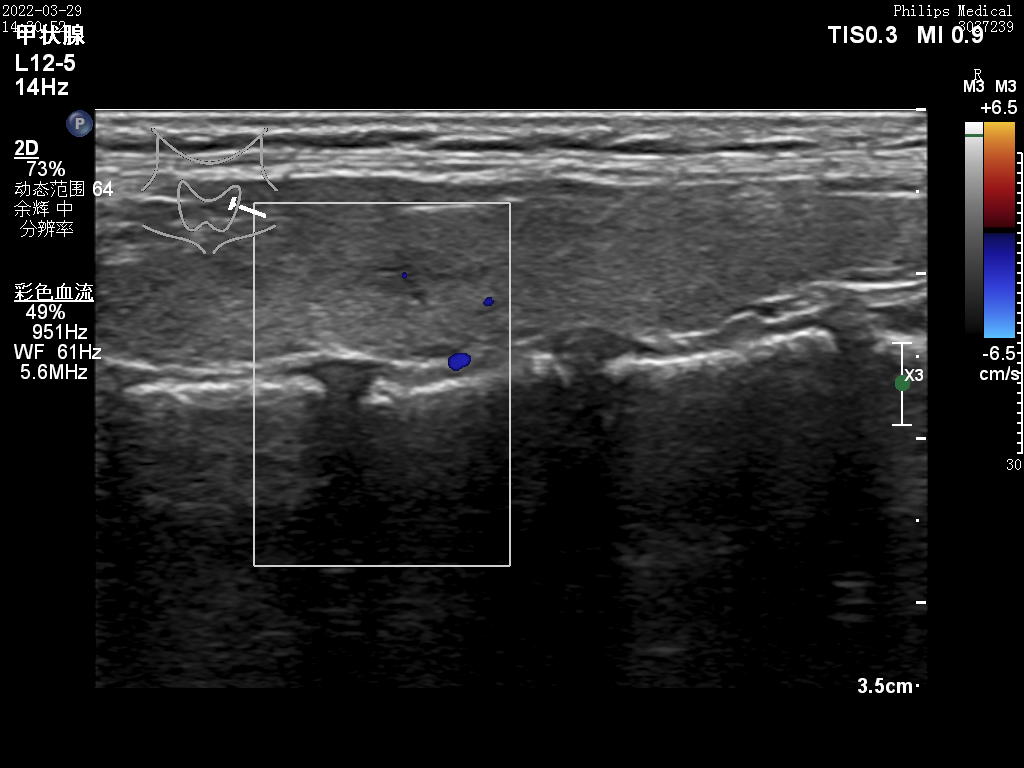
Ultrasound of the thyroid and neck.
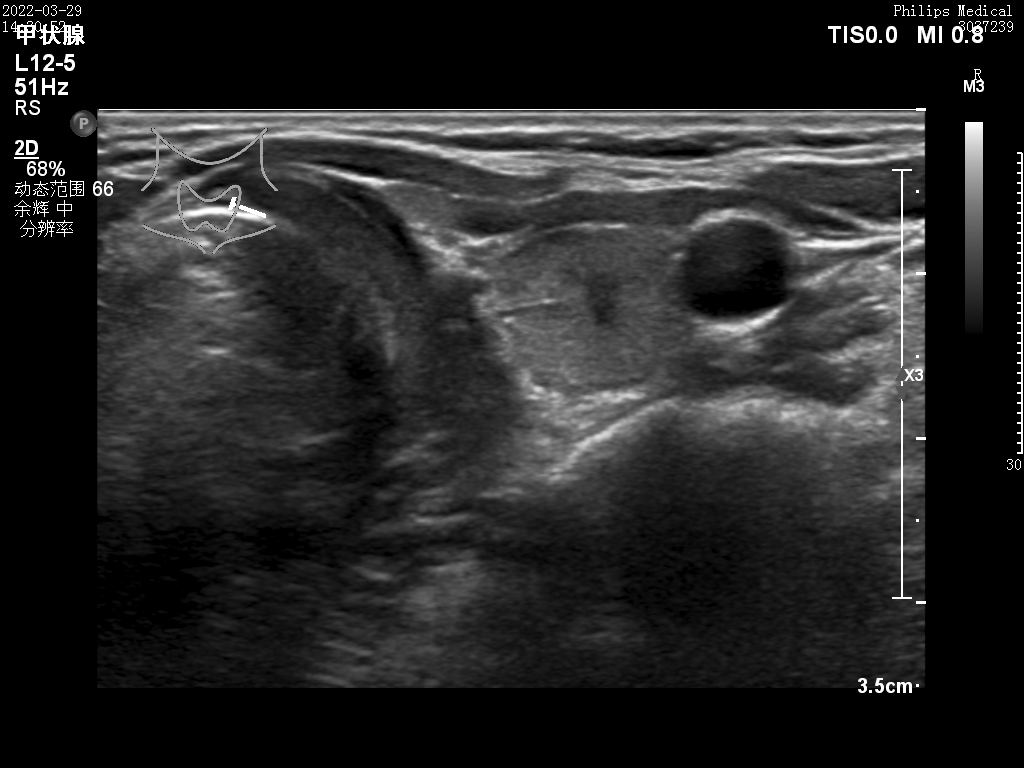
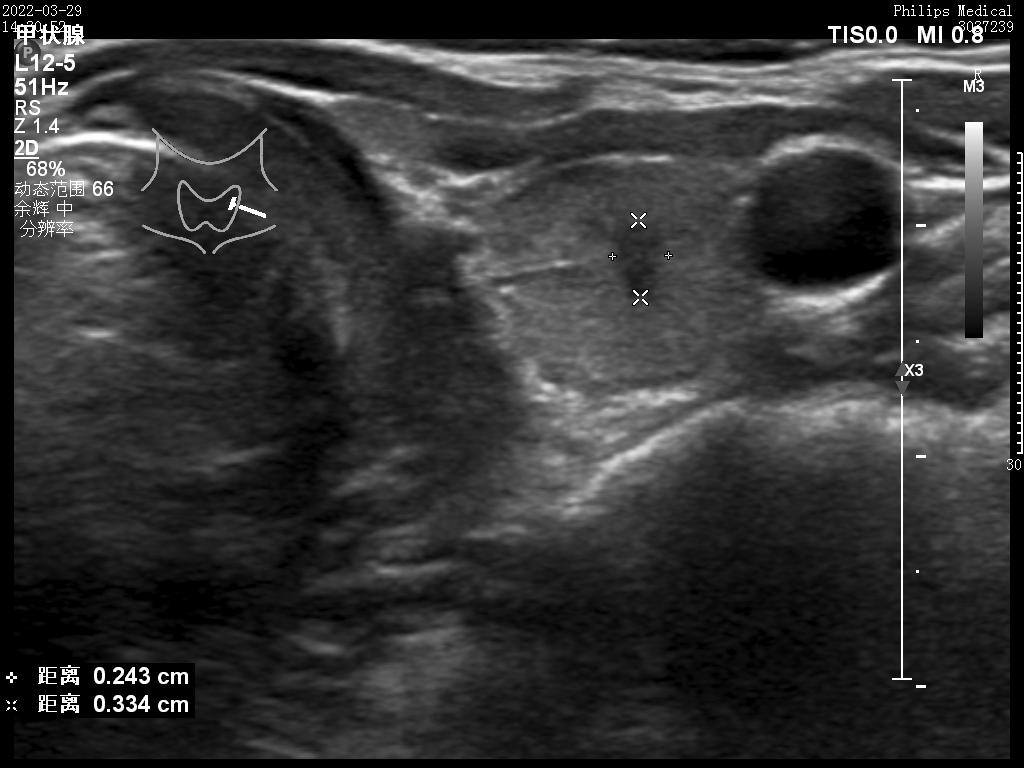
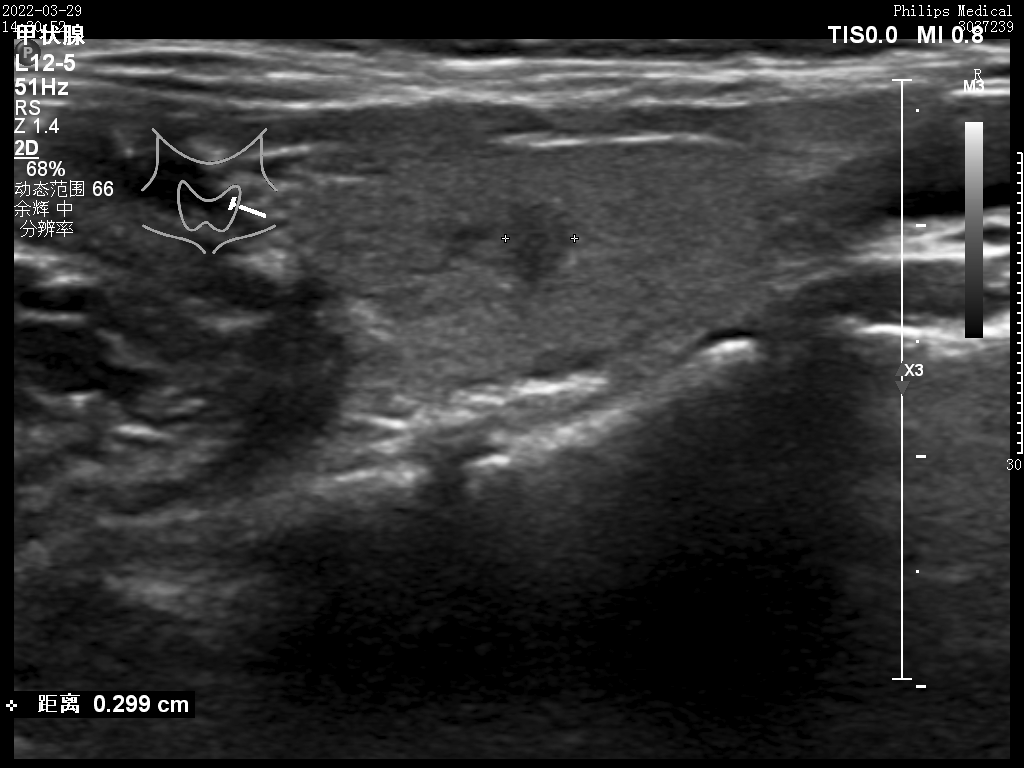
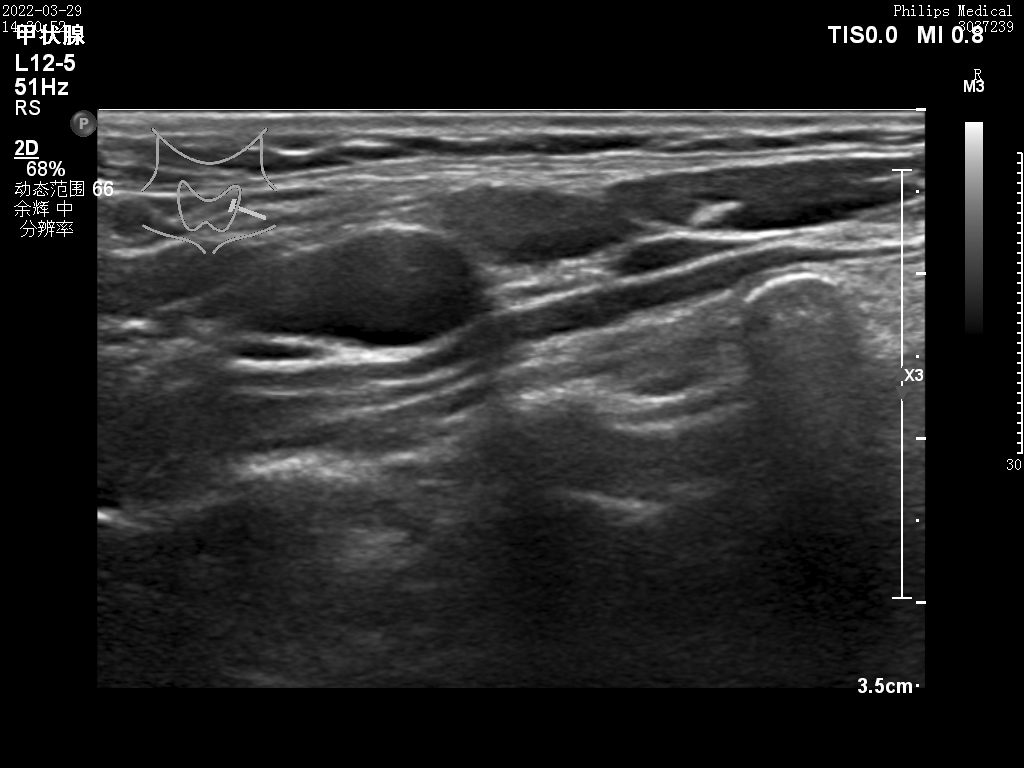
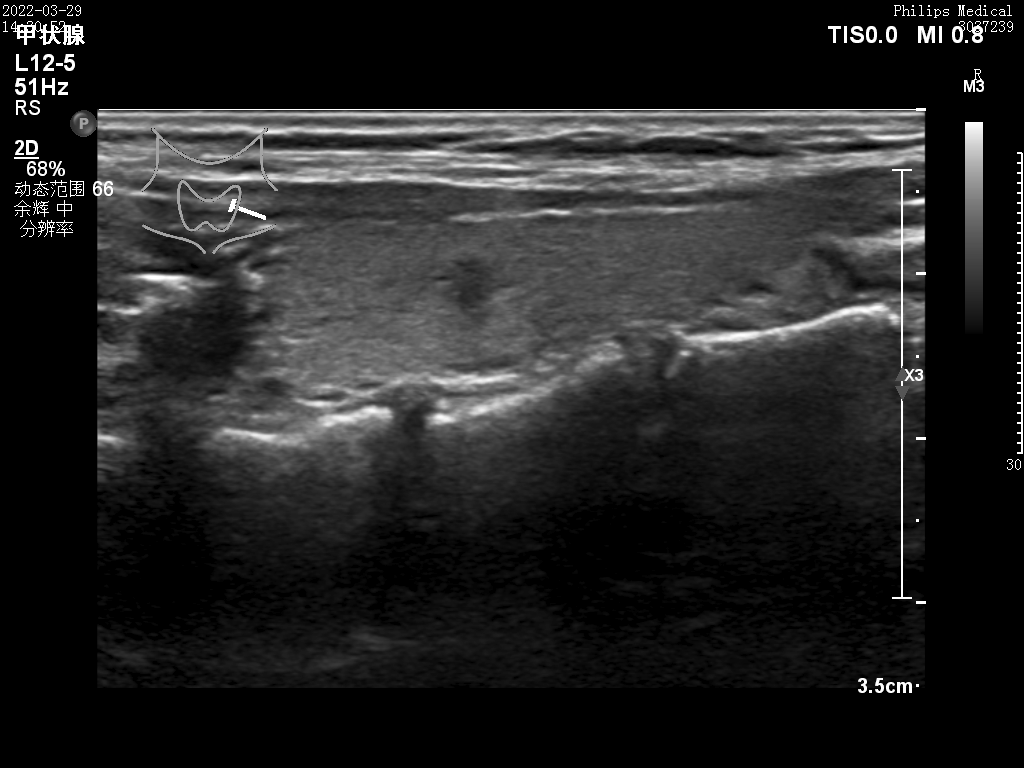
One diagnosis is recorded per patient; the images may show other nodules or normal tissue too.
{"images": [{"image": 1, "mode": "colour Doppler", "plane": null, "calipers": false}, {"image": 2, "mode": "B-mode", "plane": "transverse", "calipers": false}, {"image": 3, "mode": "B-mode", "plane": "transverse", "calipers": true}, {"image": 4, "mode": "B-mode", "plane": null, "calipers": true}, {"image": 5, "mode": "B-mode", "plane": null, "calipers": false}, {"image": 6, "mode": "B-mode", "plane": "longitudinal", "calipers": false}], "surgical_pathology": "malignant"}